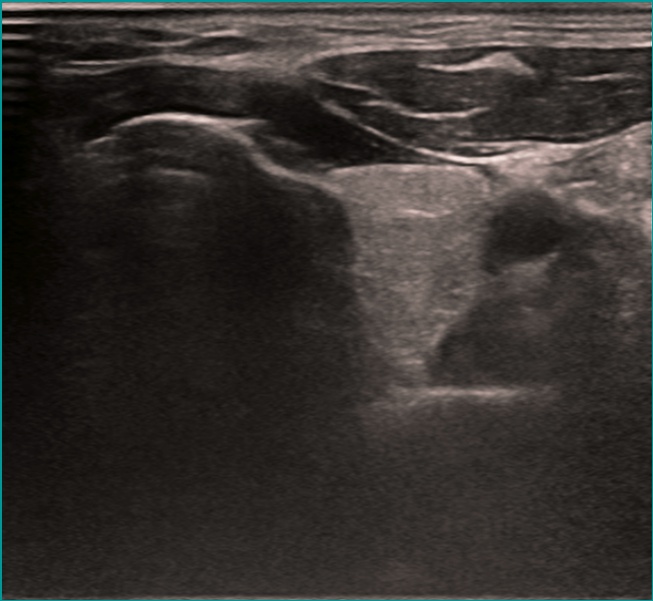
Ultrasound of the thyroid and neck.
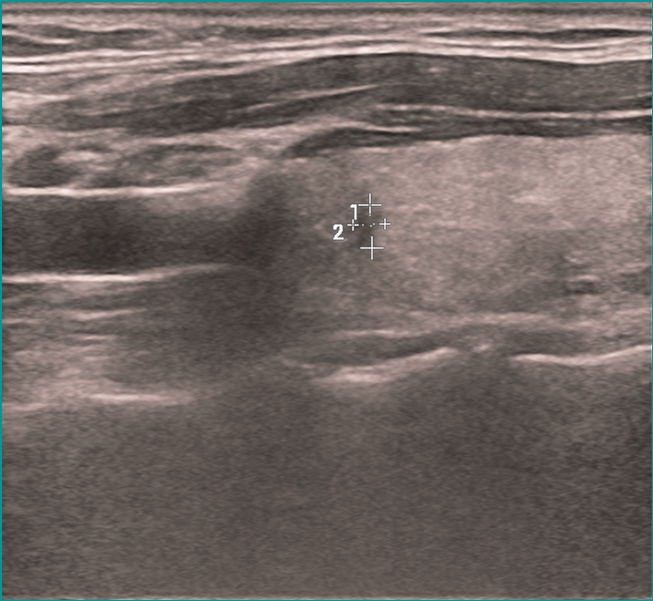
B-mode: all images. Transverse: image 1. Longitudinal: image 2. Calipers on image 2.
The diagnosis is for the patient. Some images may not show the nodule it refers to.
The thyroid tissue removed at surgery was benign on histology.